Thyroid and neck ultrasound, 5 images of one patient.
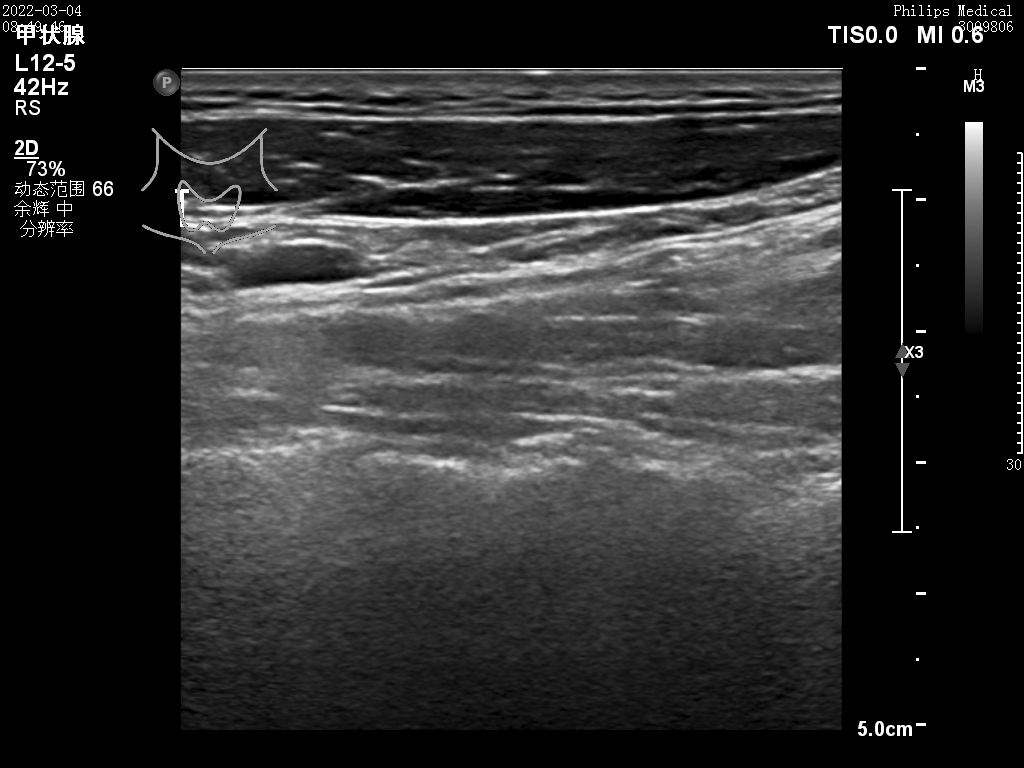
Image 1: B-mode.
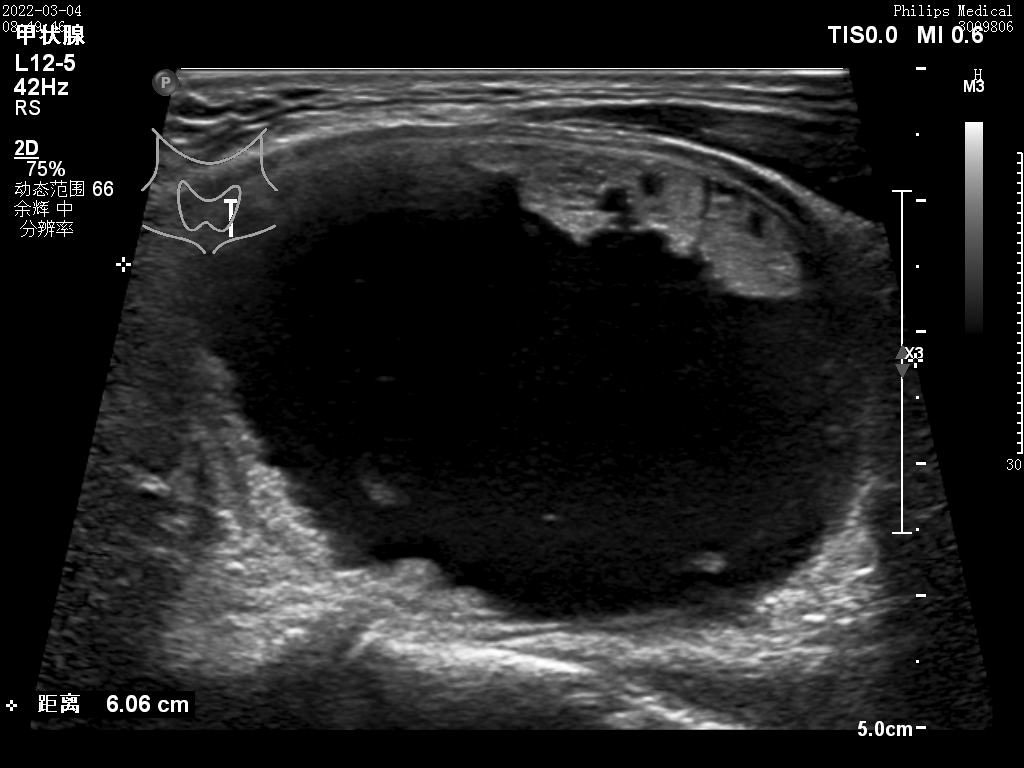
Image 2: B-mode, calipers placed.
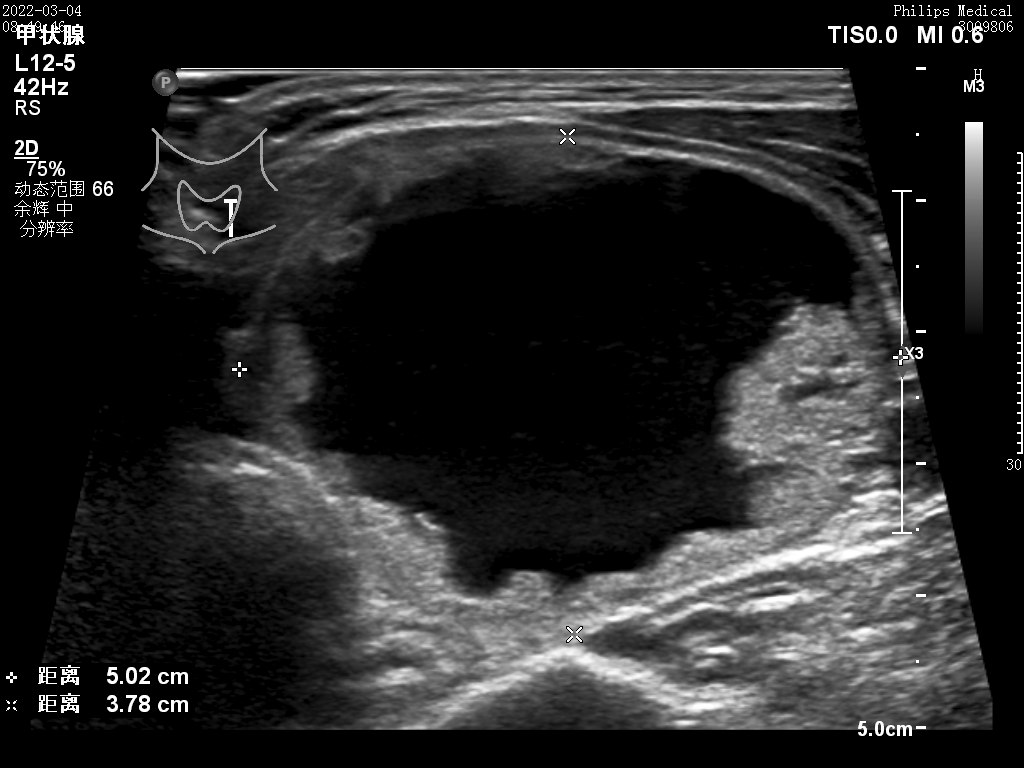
Image 3: B-mode, calipers placed.
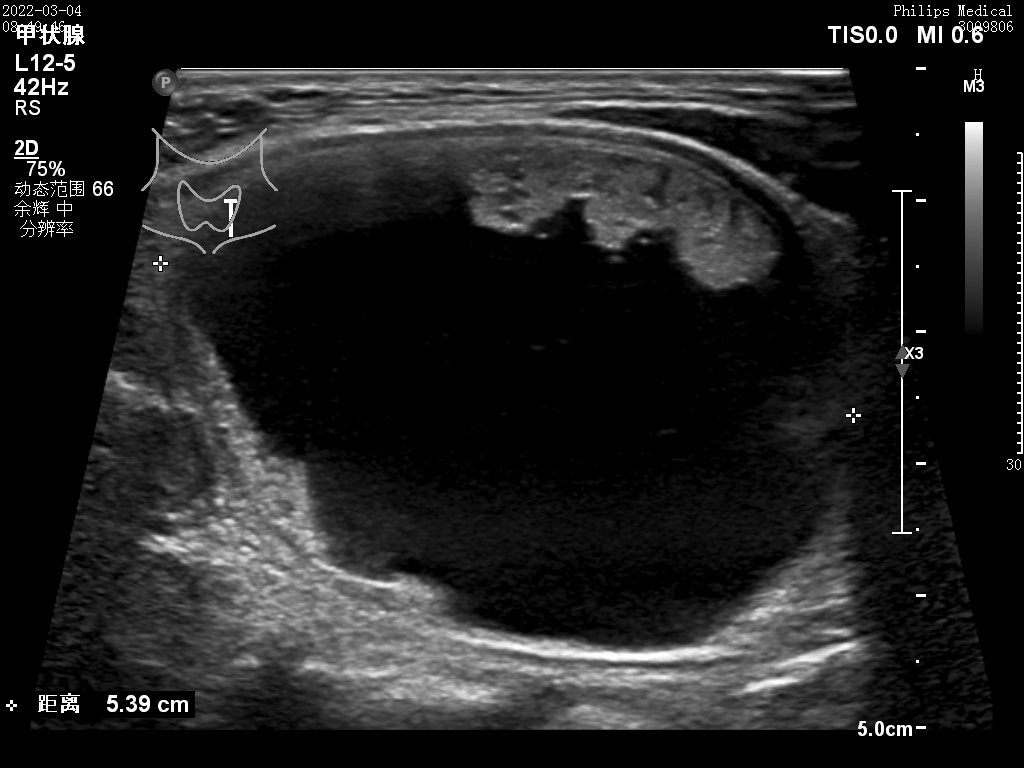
Image 4: B-mode, calipers placed.
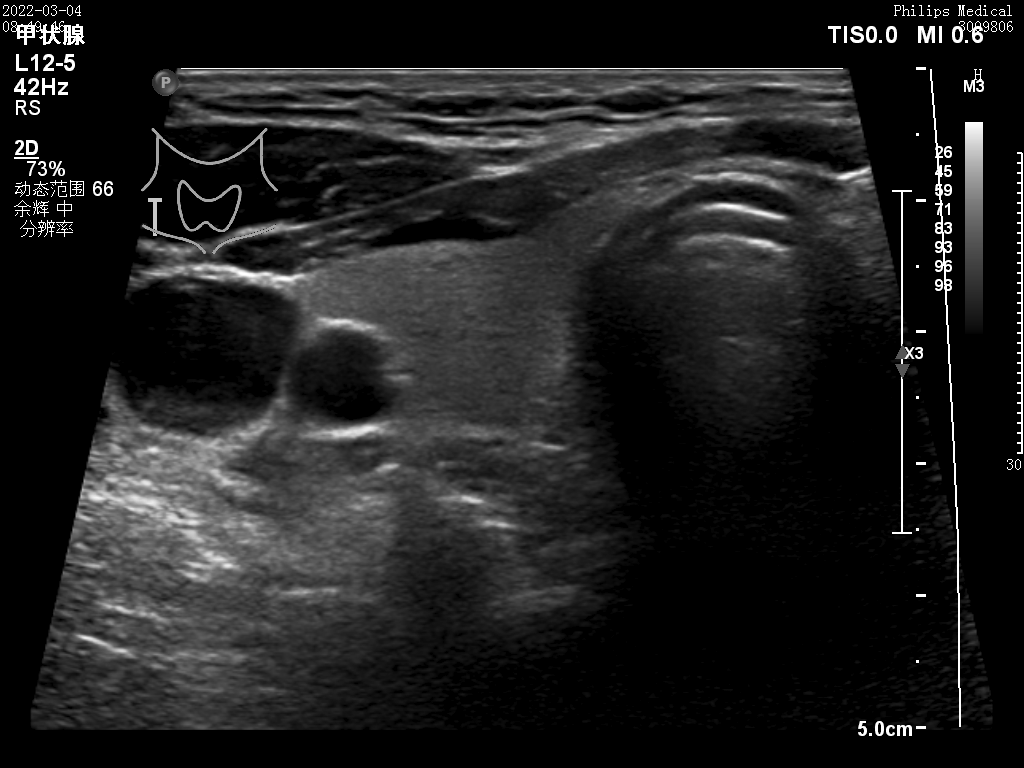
Image 5: B-mode, transverse.
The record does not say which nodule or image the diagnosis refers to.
Surgical histology: benign.